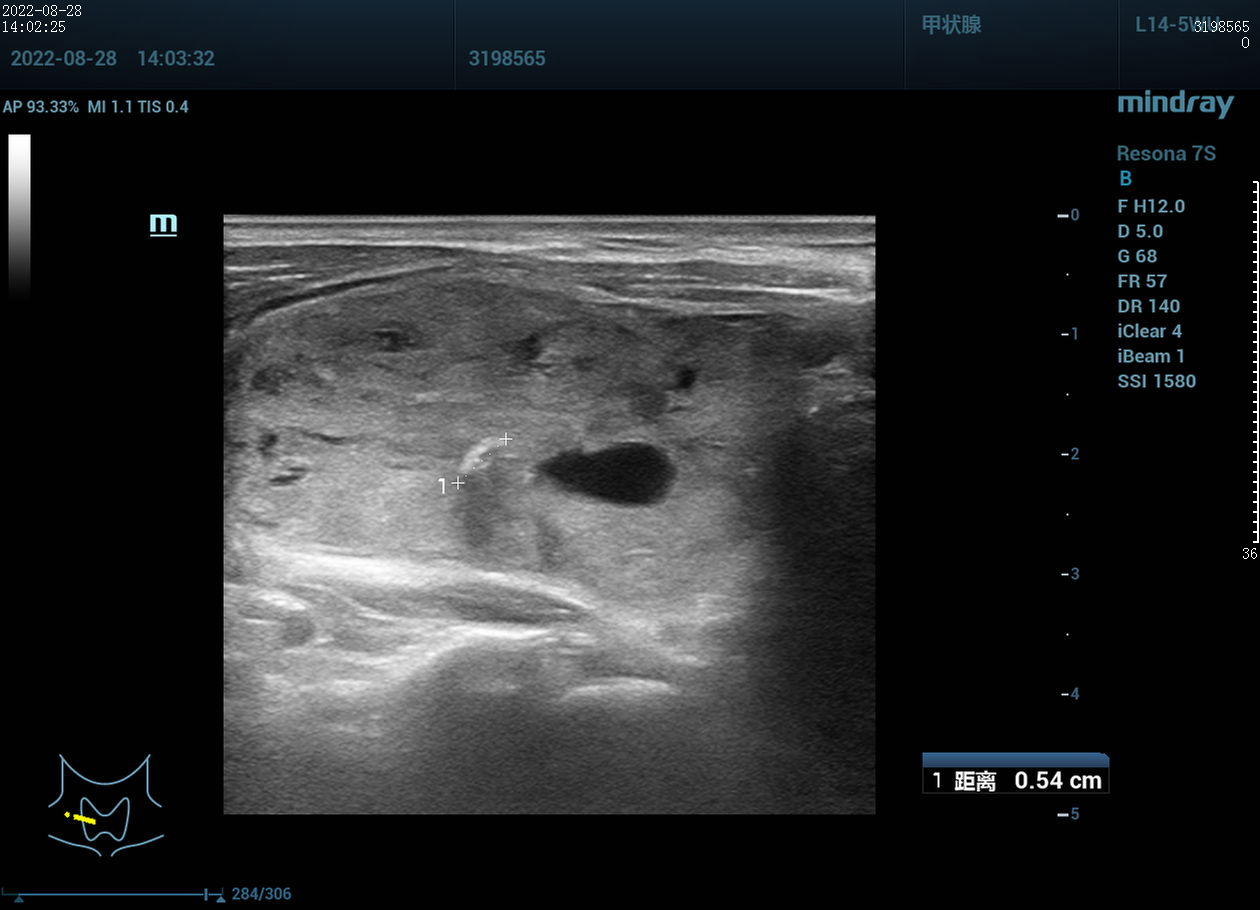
Thyroid sonography.
Image 1: Grey-scale, with calipers.
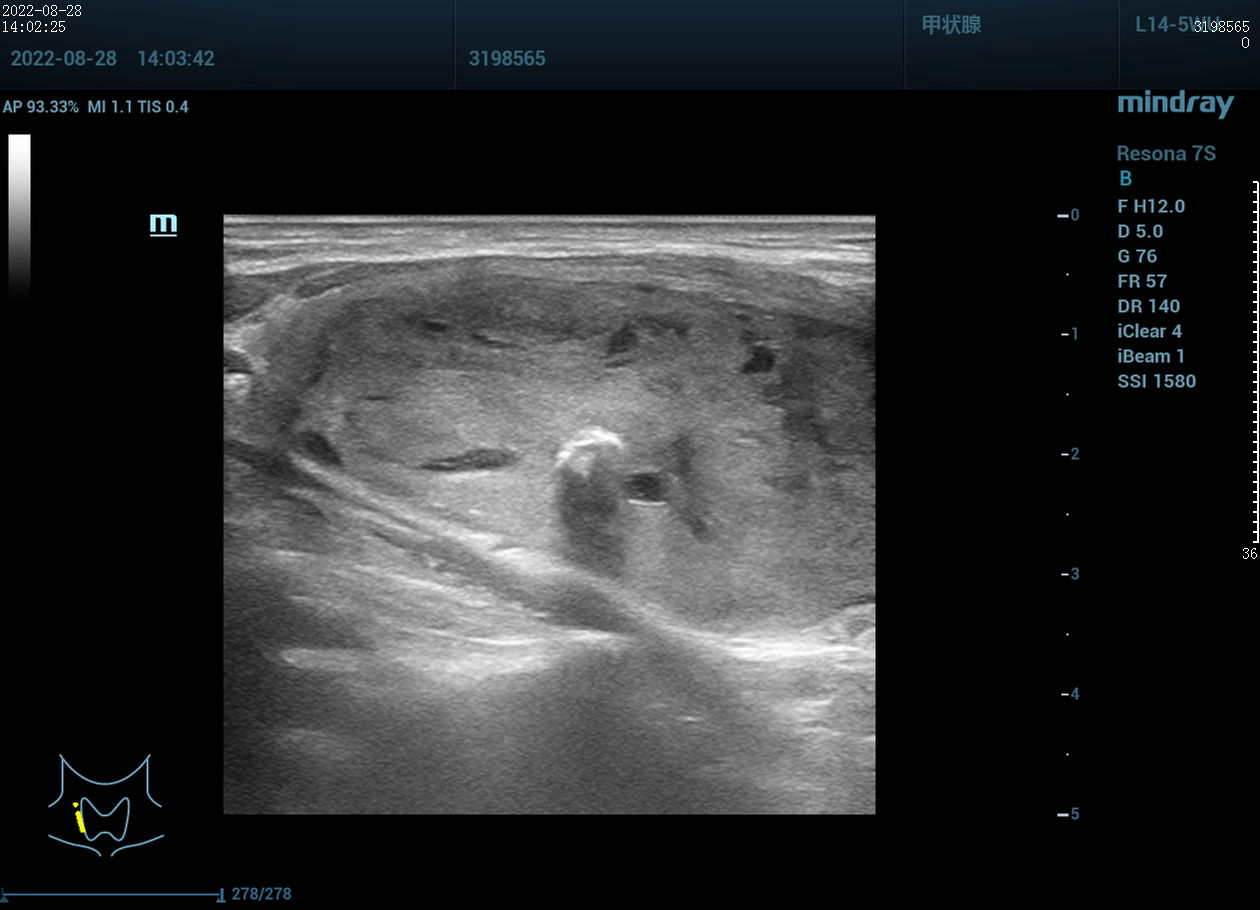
Image 2: Grey-scale.
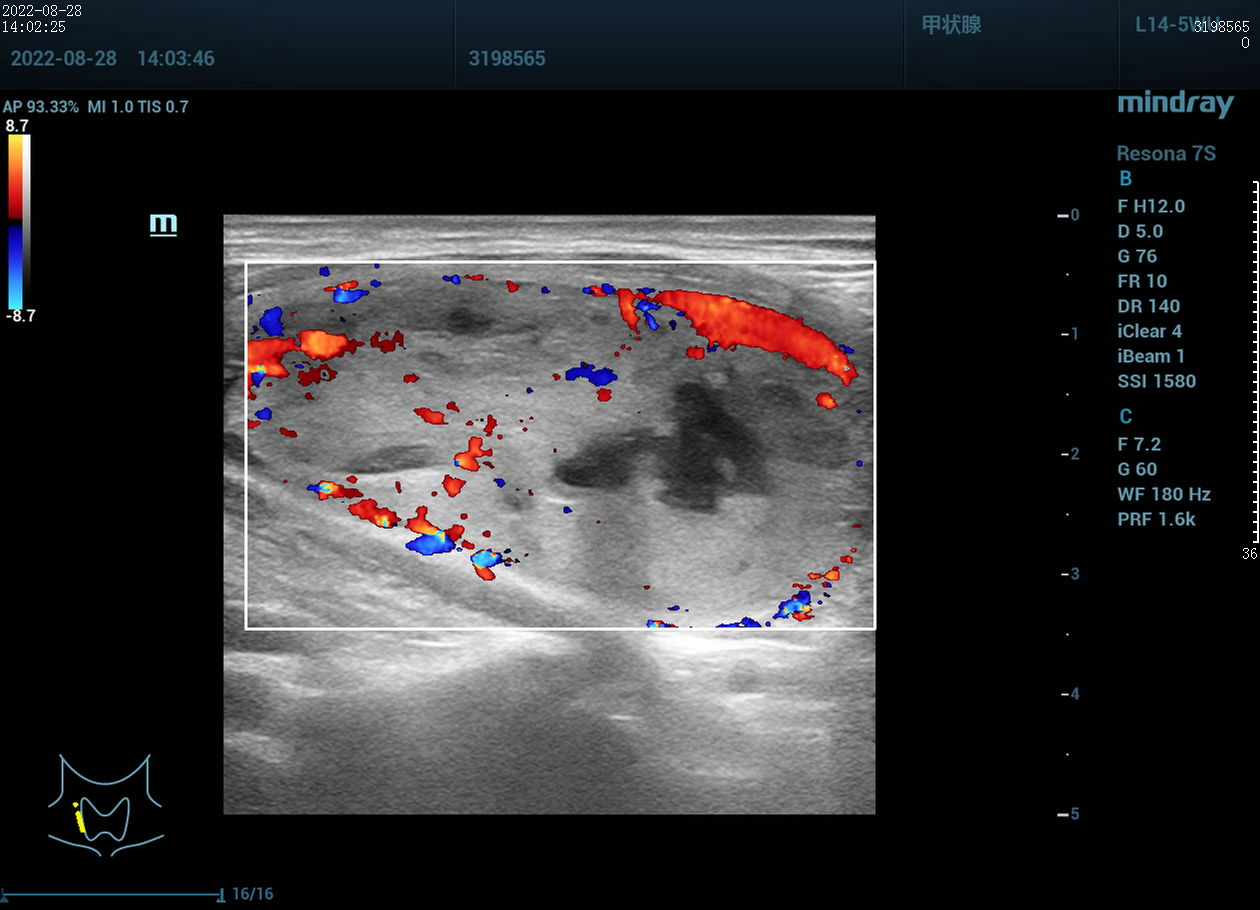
Image 3: Colour Doppler, longitudinal.
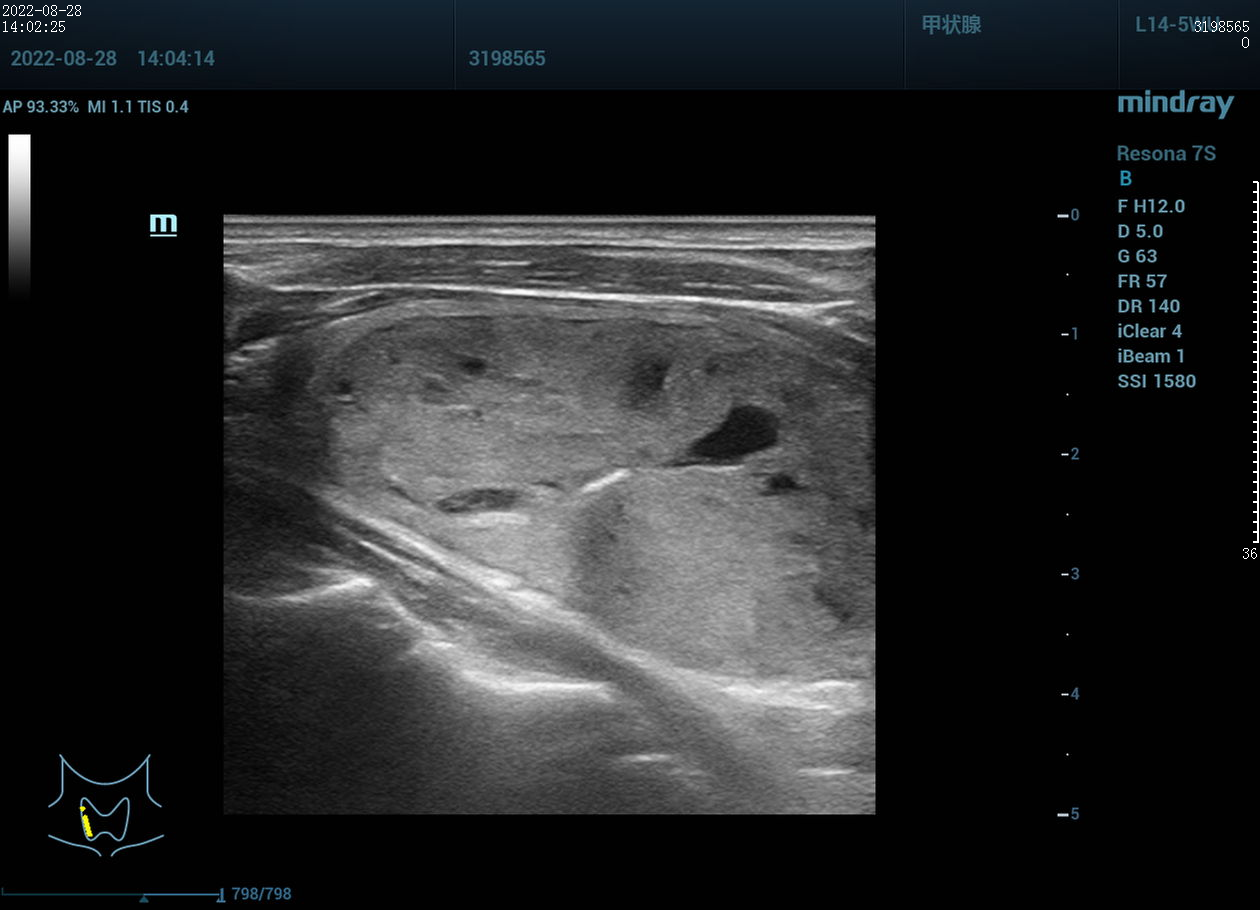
Image 4: Grey-scale, longitudinal.
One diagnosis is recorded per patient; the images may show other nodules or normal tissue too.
The patient had thyroid surgery, and histology showed benign disease.